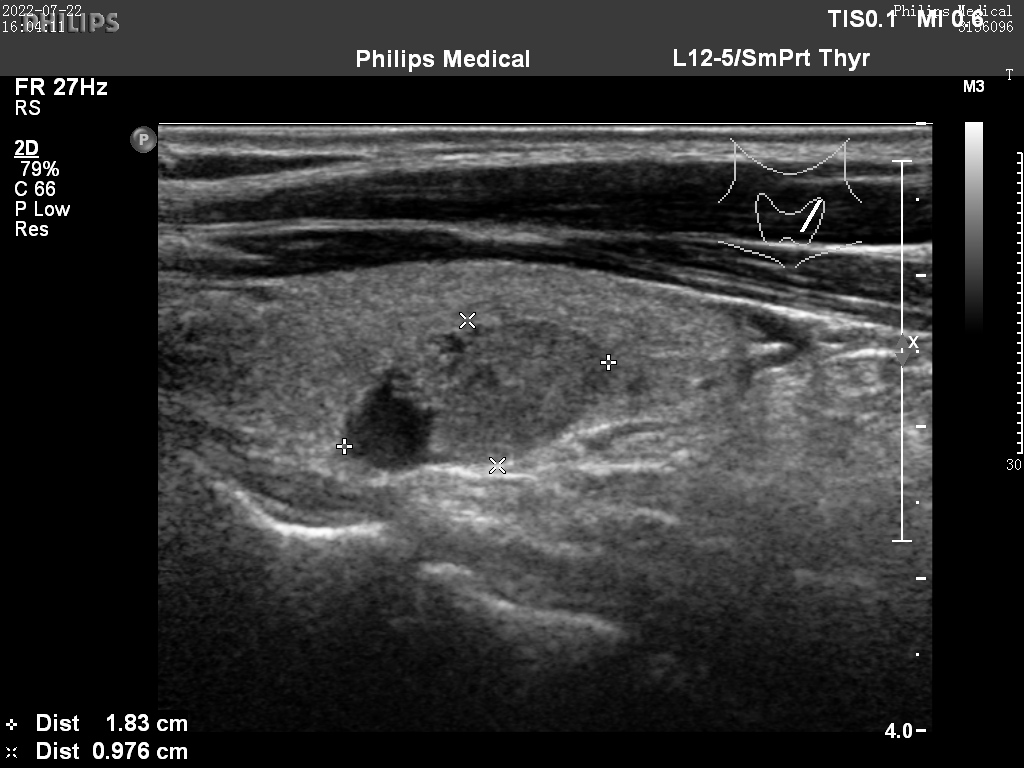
Thyroid ultrasound examination.
Image 1: B-mode, with calipers.
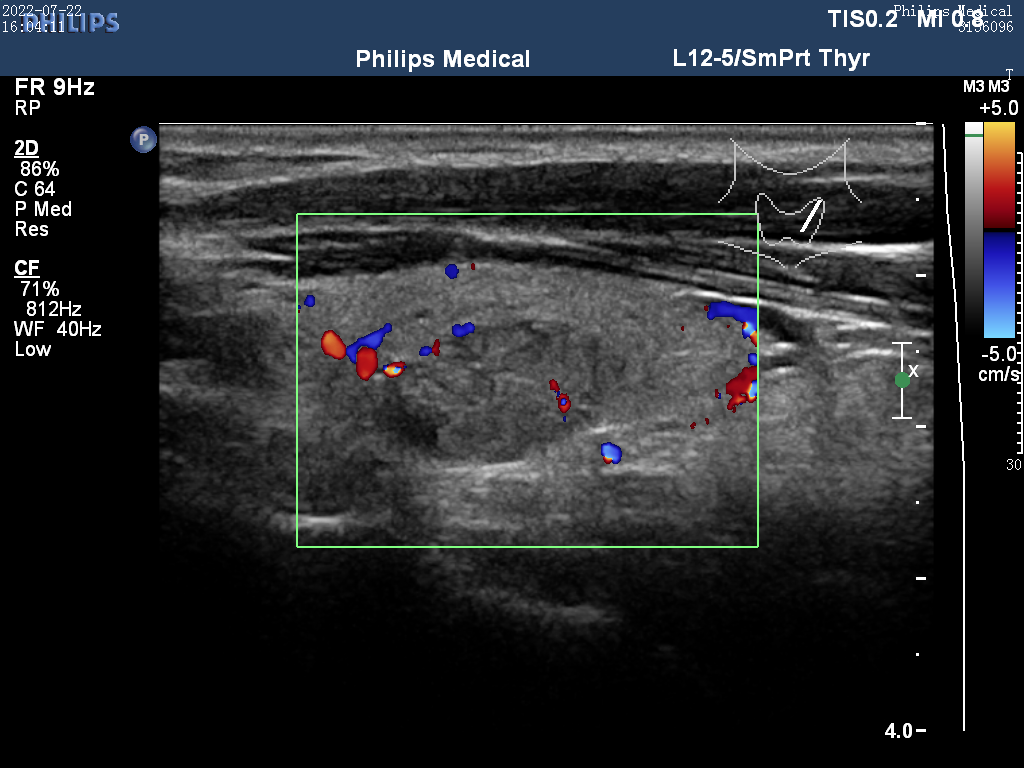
Image 2: Colour flow Doppler.
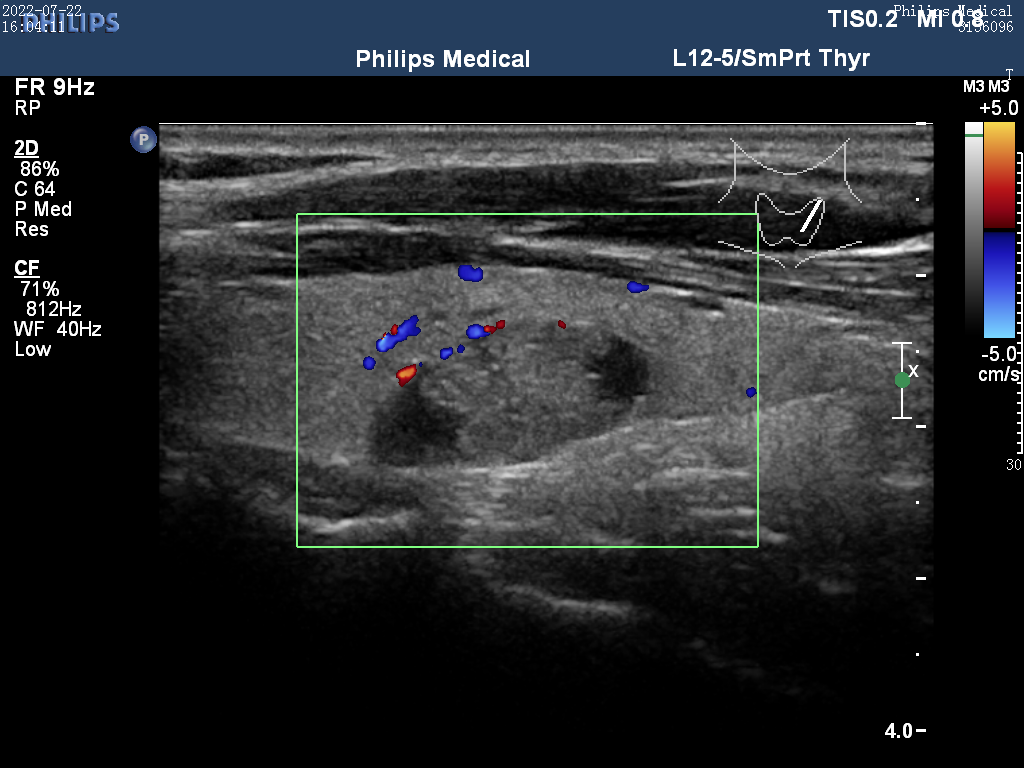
Image 3: Colour flow Doppler, longitudinal.
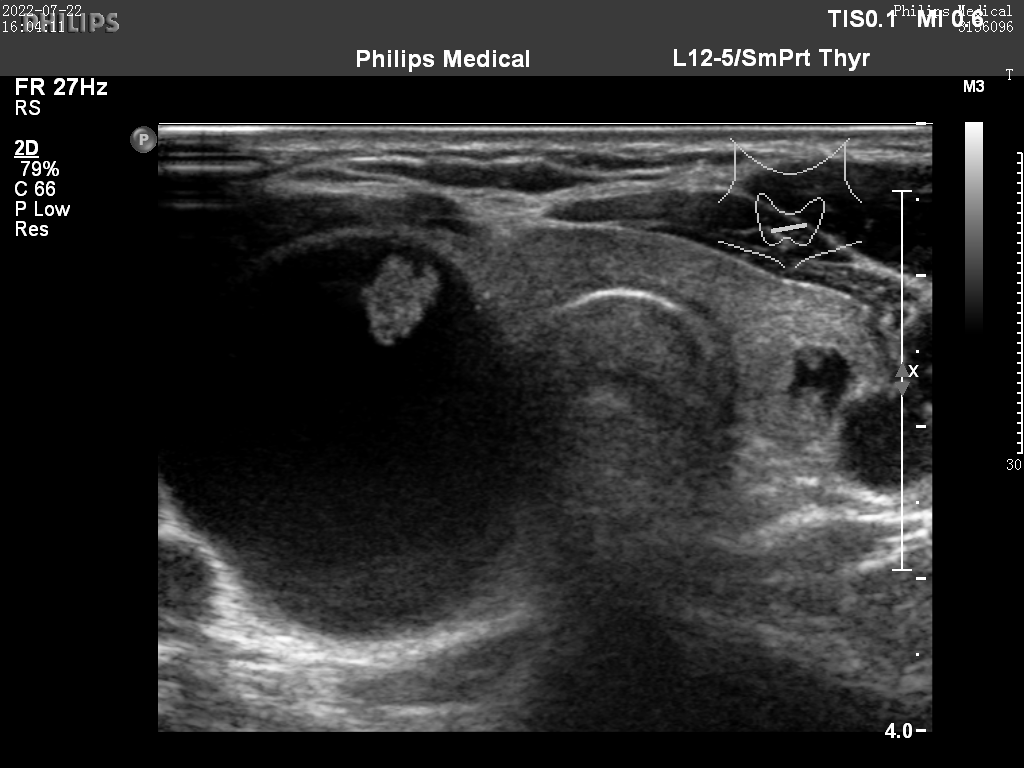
Image 4: B-mode, transverse.
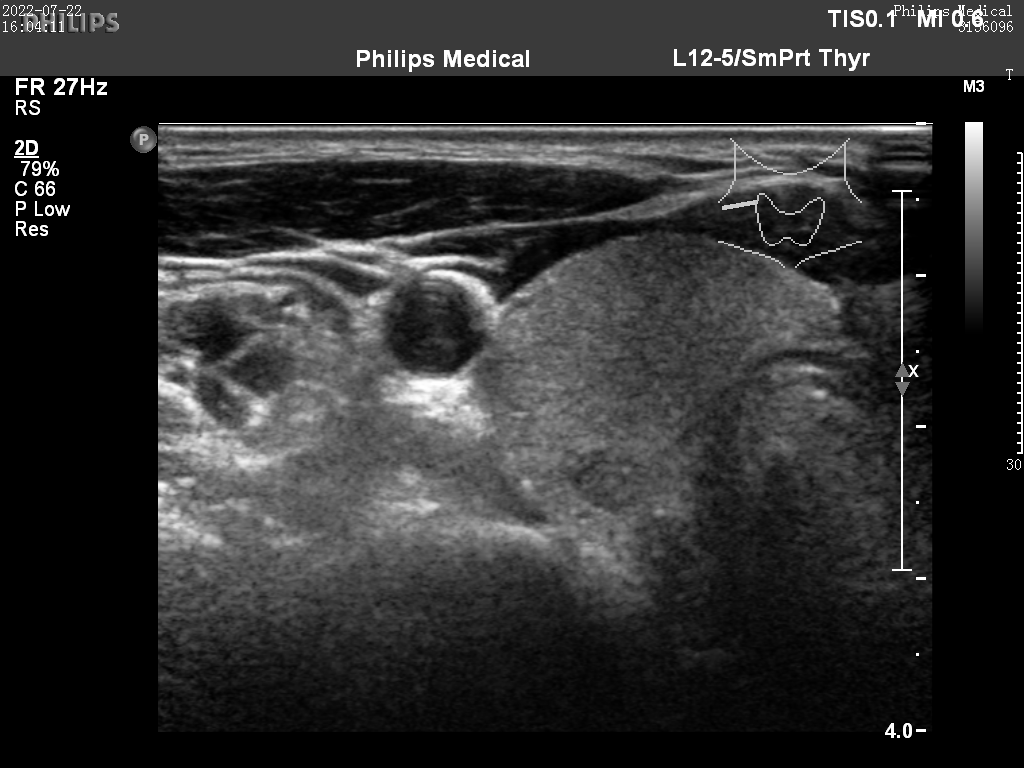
Image 5: B-mode, transverse.
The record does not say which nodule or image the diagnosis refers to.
Final histological diagnosis after thyroidectomy: benign.